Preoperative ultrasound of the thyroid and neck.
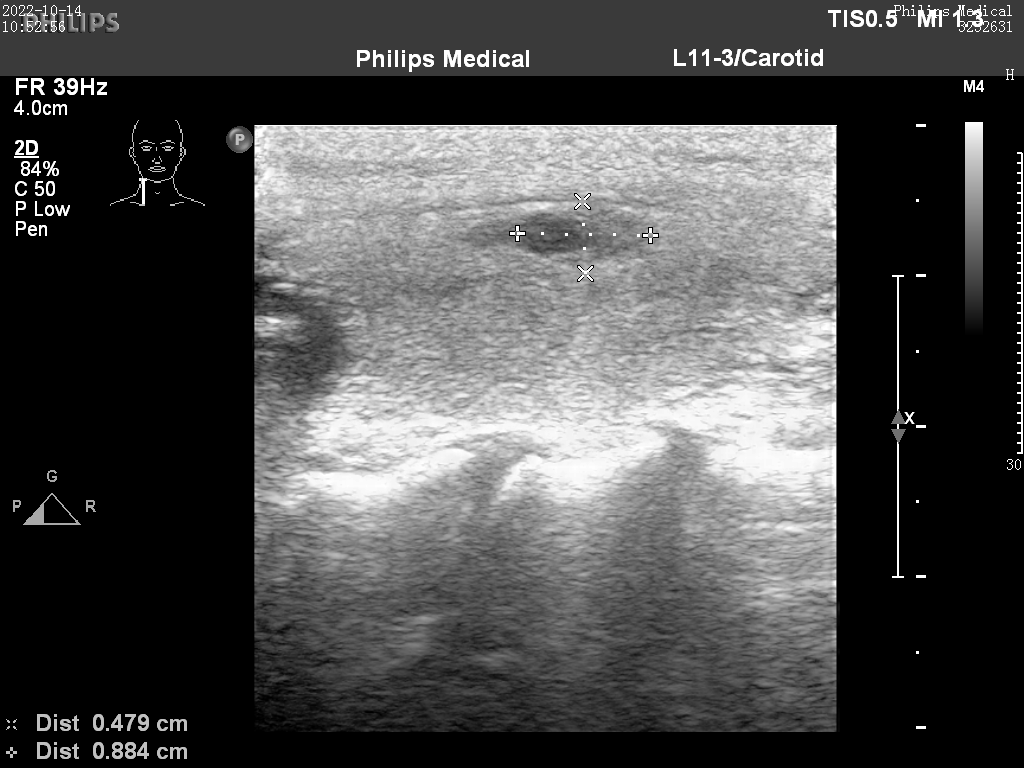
Image 1: Grey-scale, with calipers.
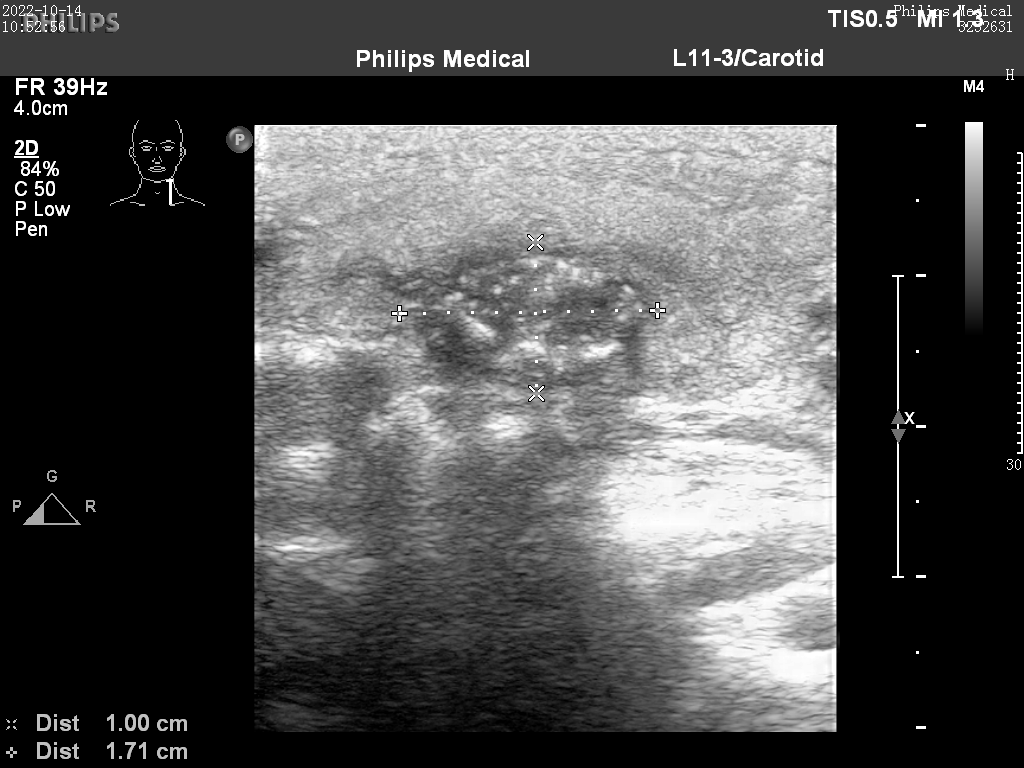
Image 2: Grey-scale, with calipers.
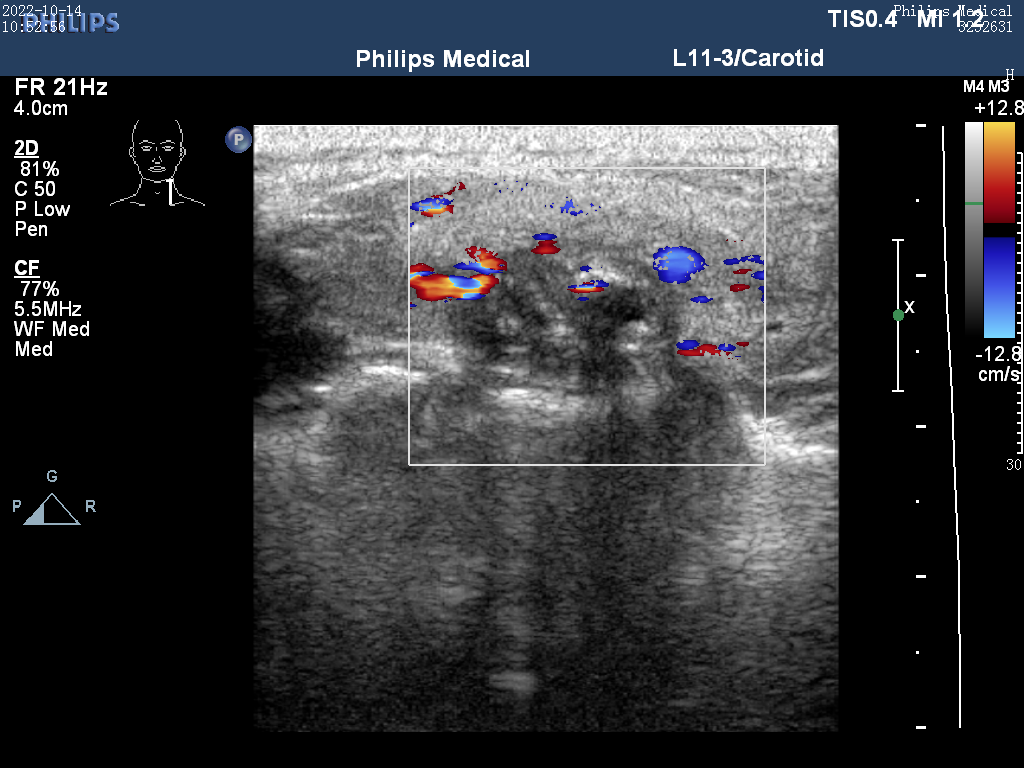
Image 3: Colour flow Doppler.
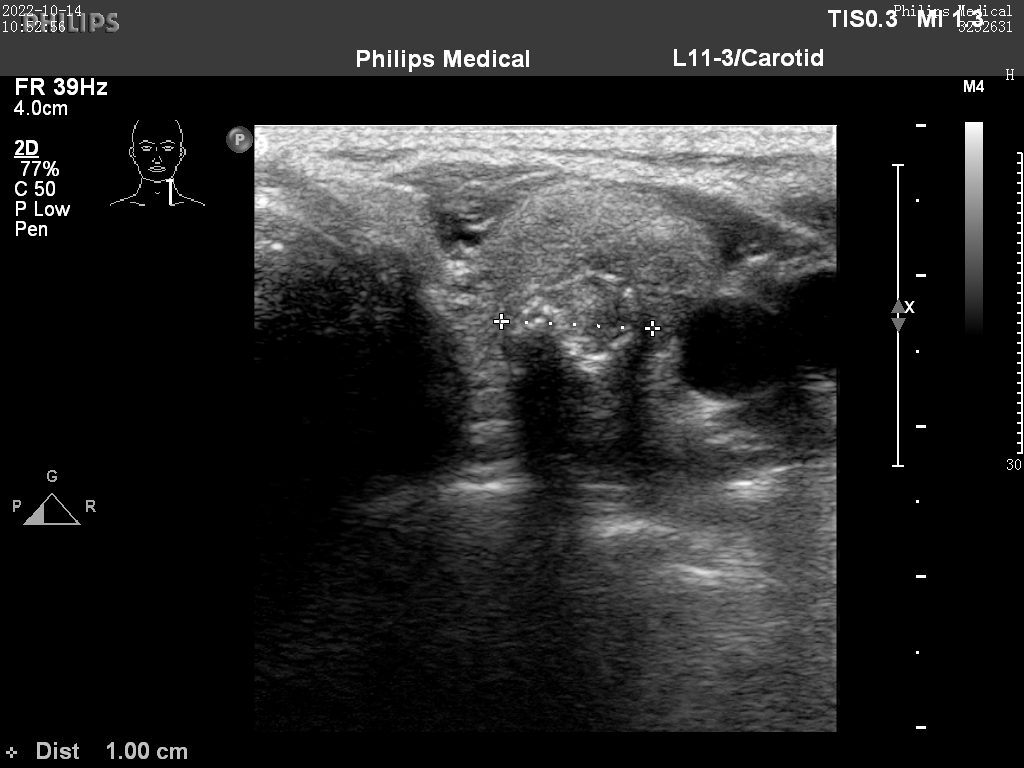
Image 4: Grey-scale, with calipers.
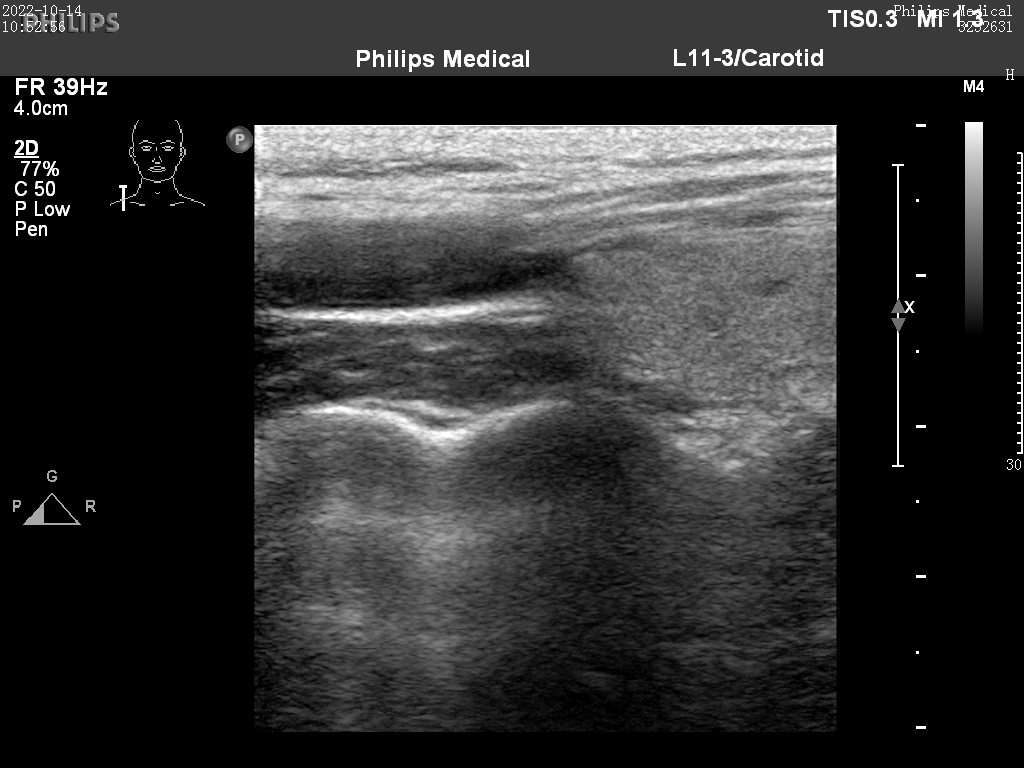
Image 5: Grey-scale, longitudinal.
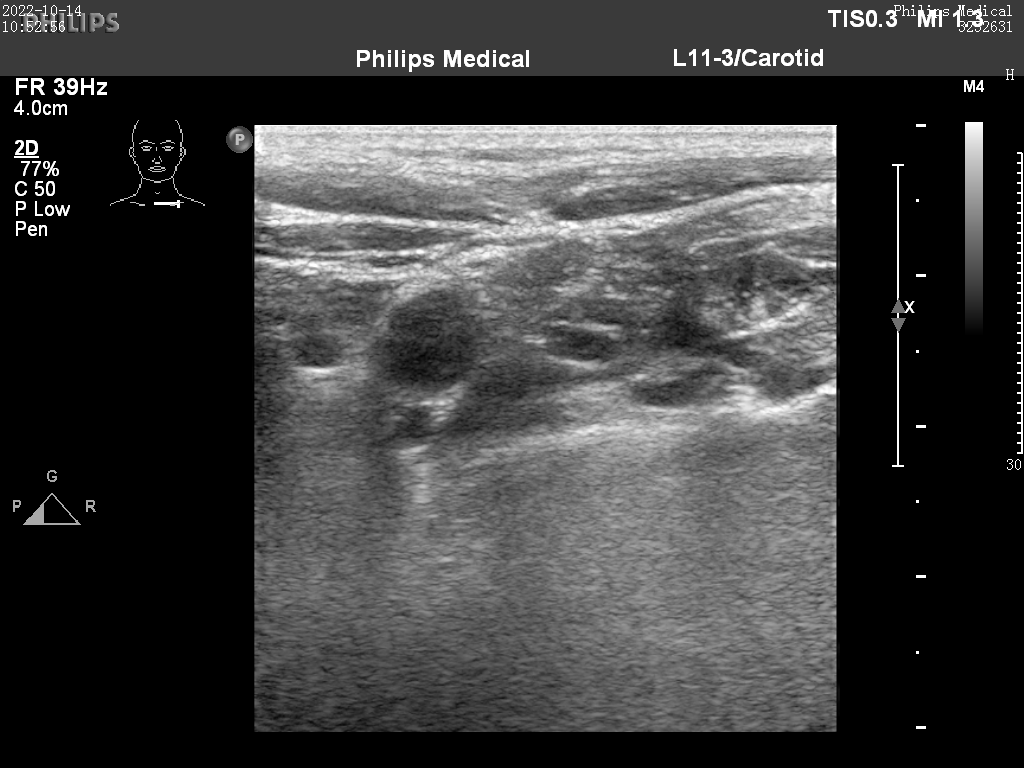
Image 6: Grey-scale.
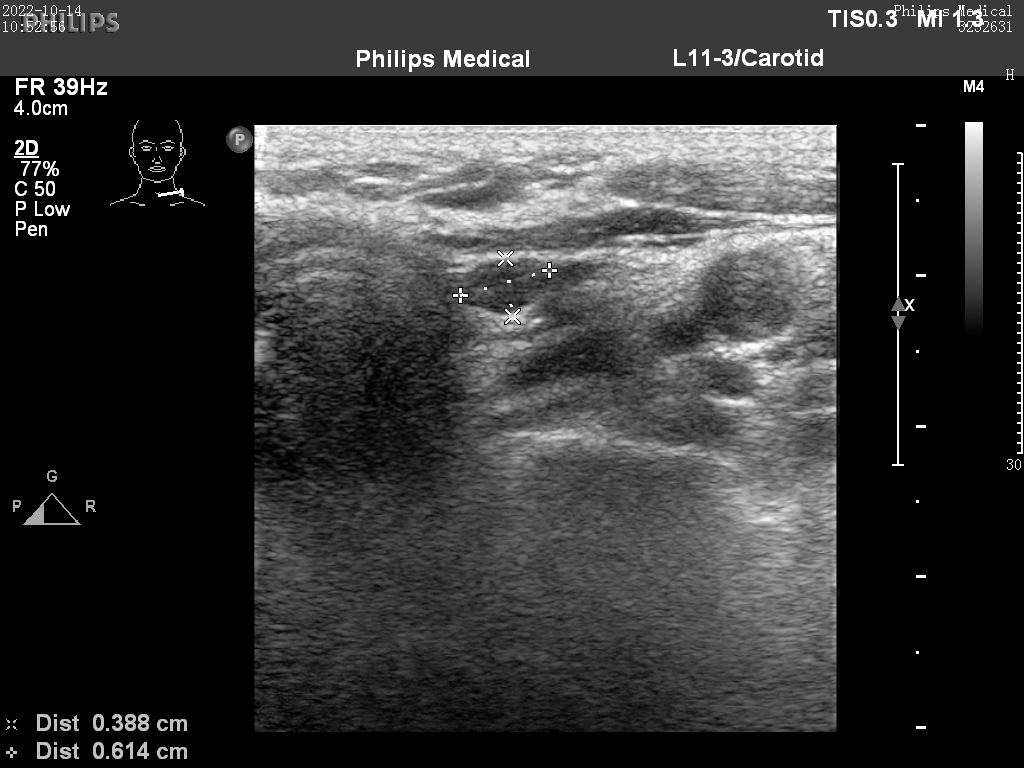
Image 7: Grey-scale, with calipers.
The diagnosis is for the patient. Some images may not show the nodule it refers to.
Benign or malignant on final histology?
The thyroid tissue removed at surgery was malignant on histology.